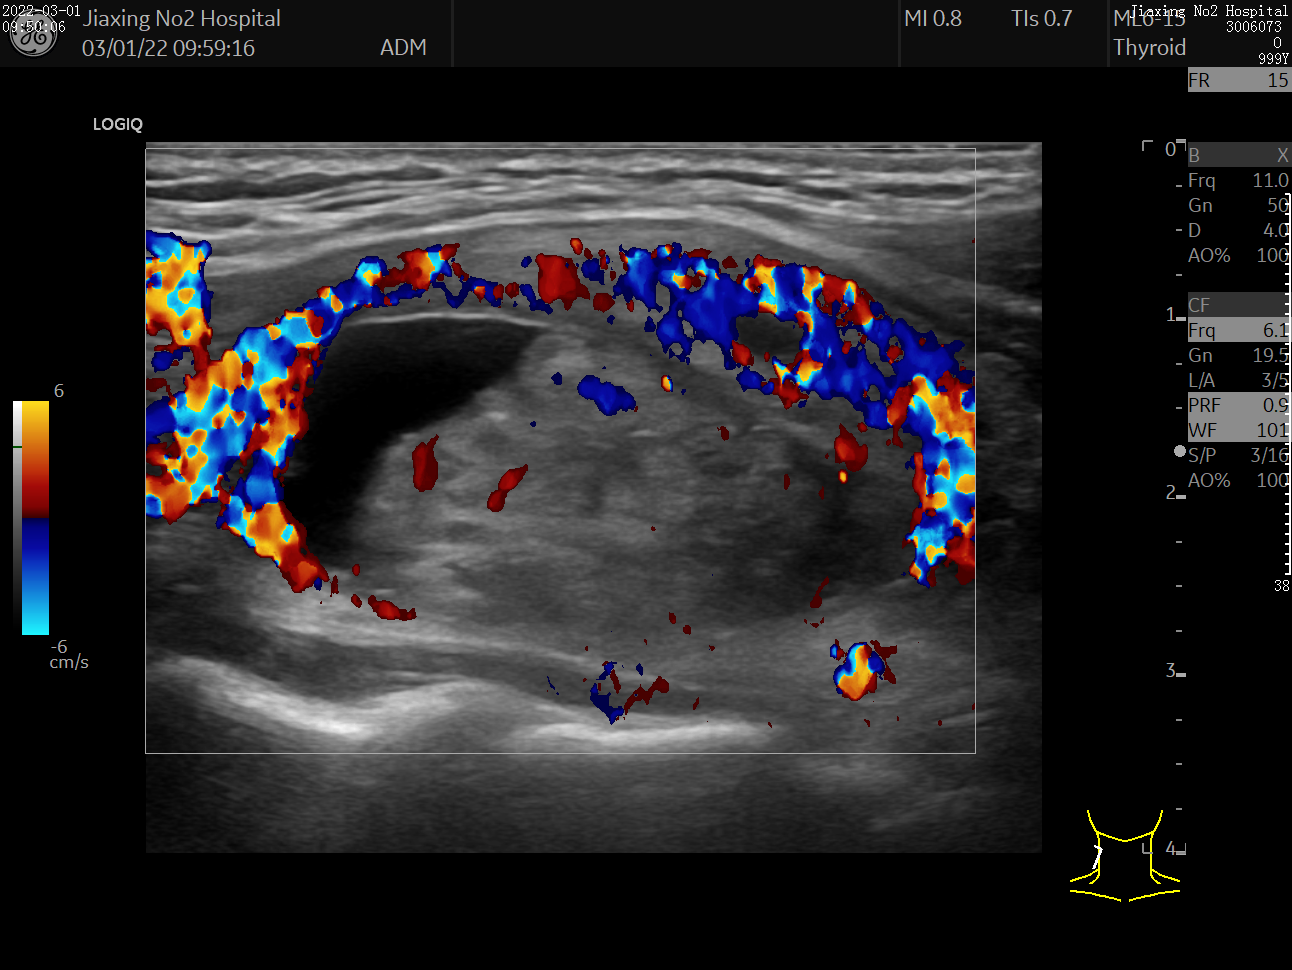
Neck ultrasound for thyroid disease.
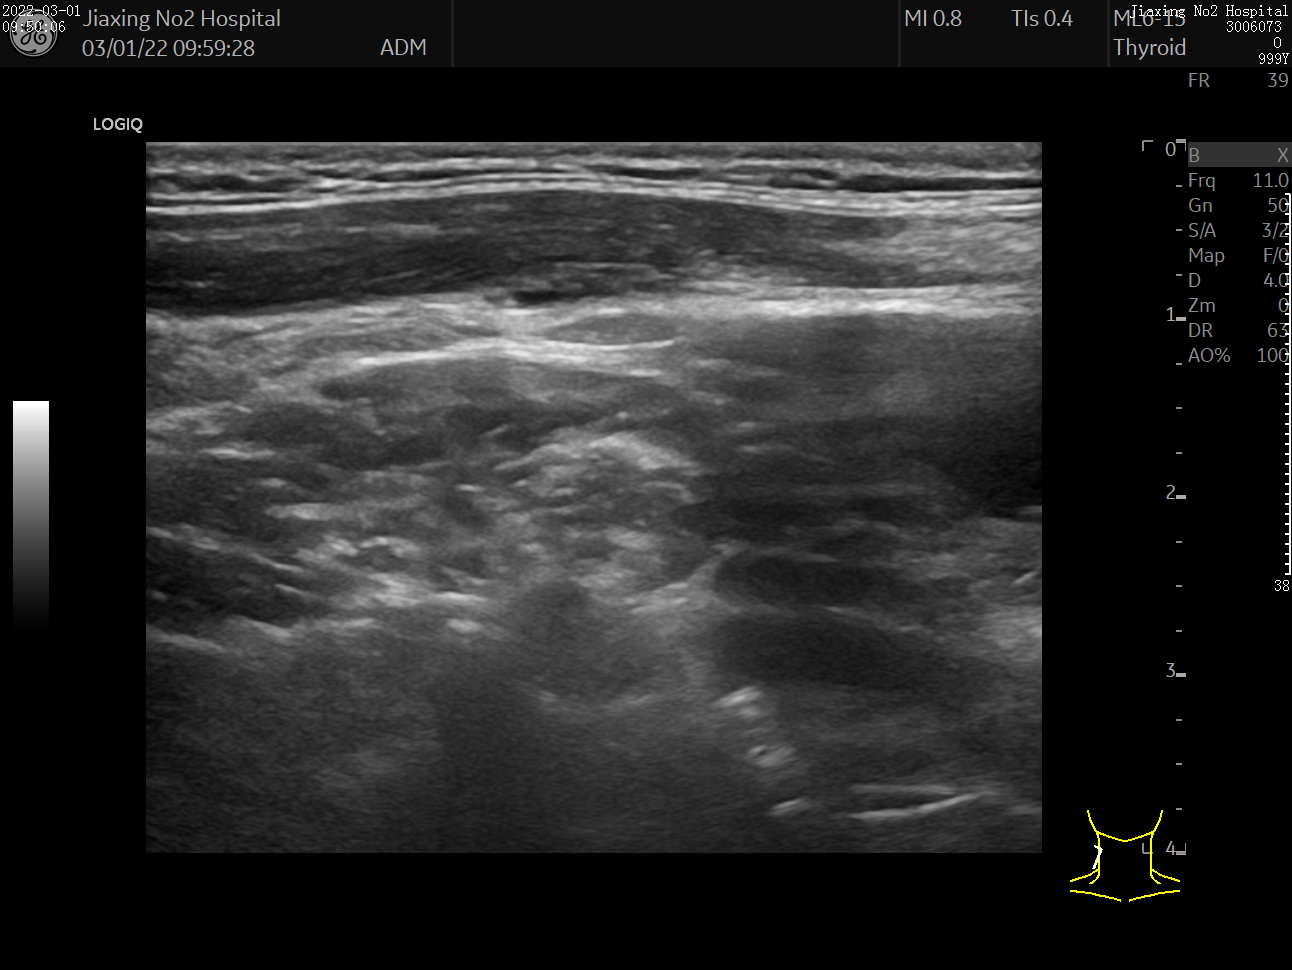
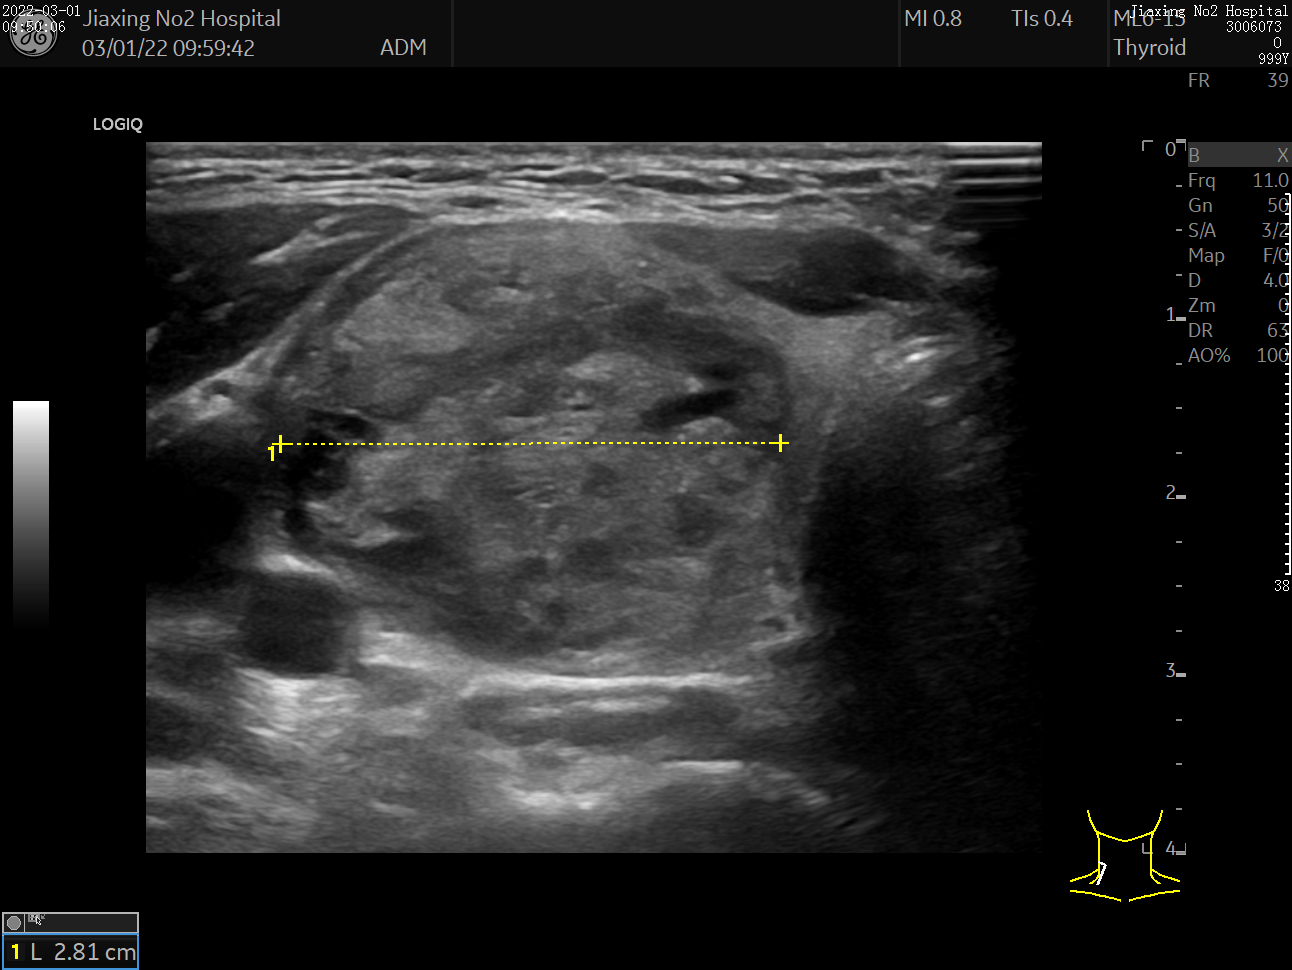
Grey-scale: images 2 and 3. Colour flow Doppler: image 1. Transverse: image 3. Calipers on image 3.
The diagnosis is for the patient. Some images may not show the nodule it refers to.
Postoperative pathology: benign.